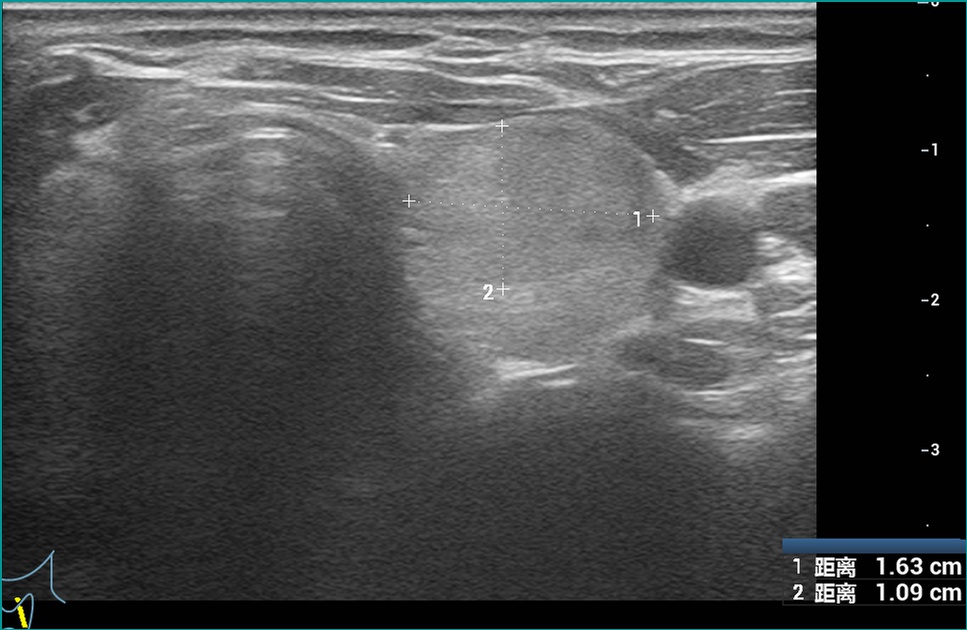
Thyroid ultrasound examination.
Image 1: Grey-scale, calipers placed.
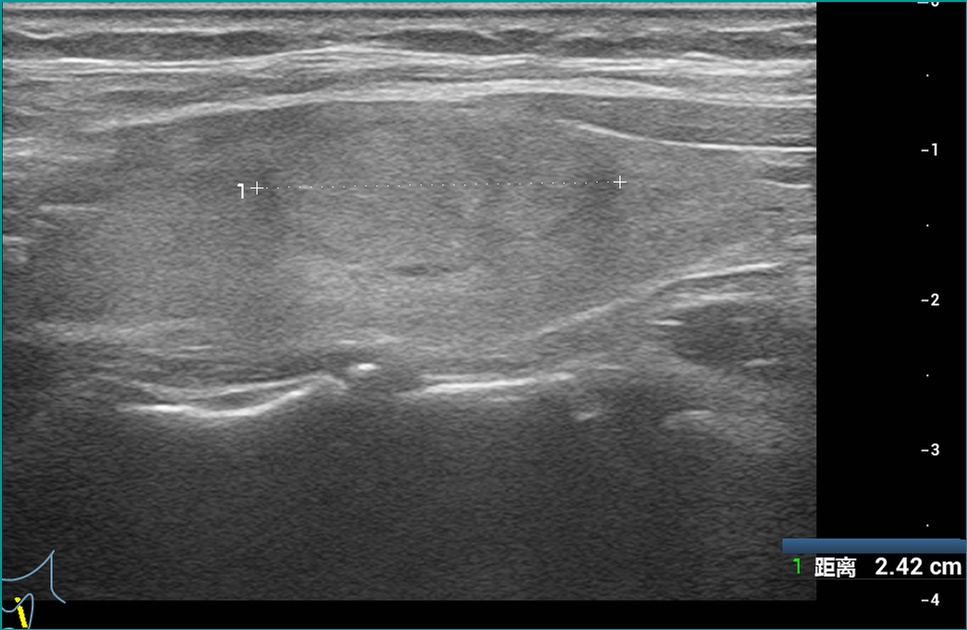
Image 2: Grey-scale, longitudinal, calipers placed.
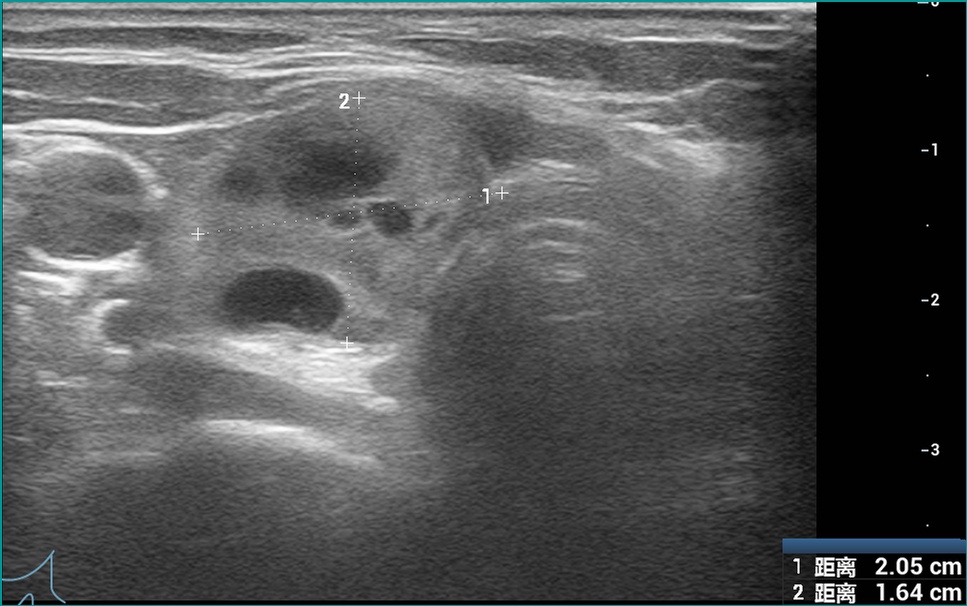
Image 3: Grey-scale, transverse, calipers placed.
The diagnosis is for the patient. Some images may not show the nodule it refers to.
Postoperative pathology: malignant.